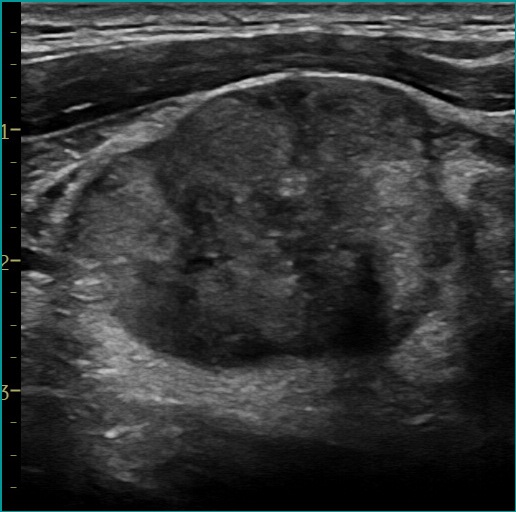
Thyroid ultrasound examination.
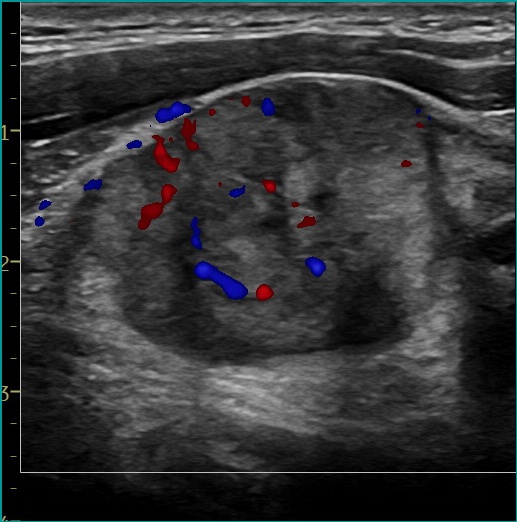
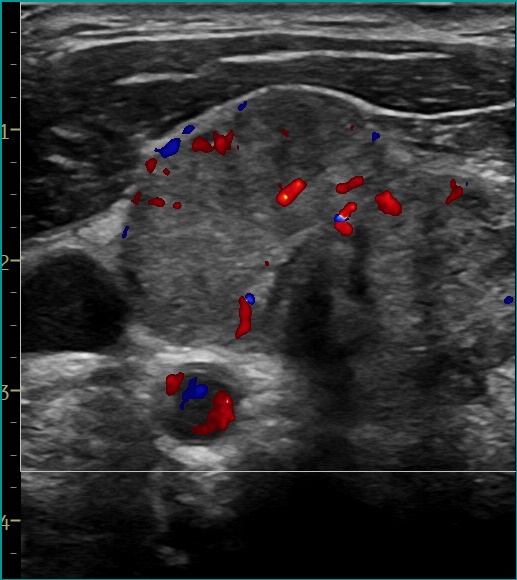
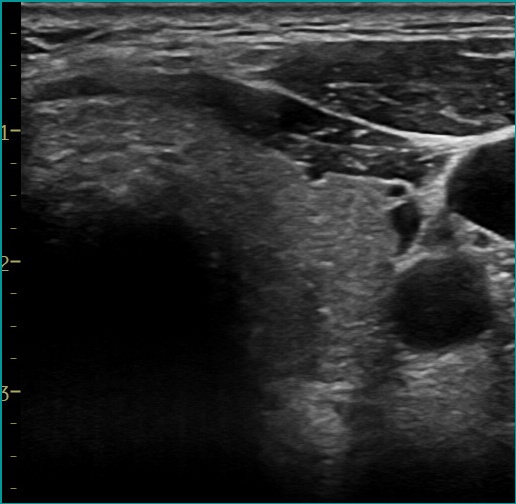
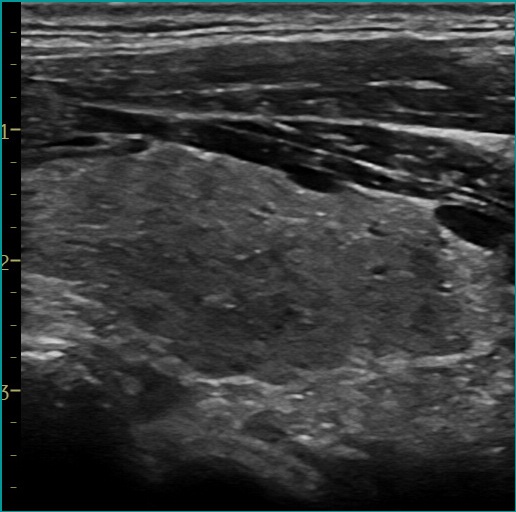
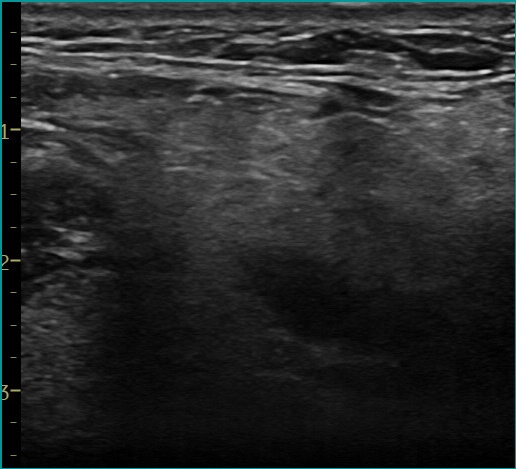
B-mode: images 1, 4, 5 and 6. Colour Doppler: images 2 and 3. Transverse: images 3 and 4. No calipers are shown.
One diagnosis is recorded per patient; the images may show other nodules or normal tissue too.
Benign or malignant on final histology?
Malignant.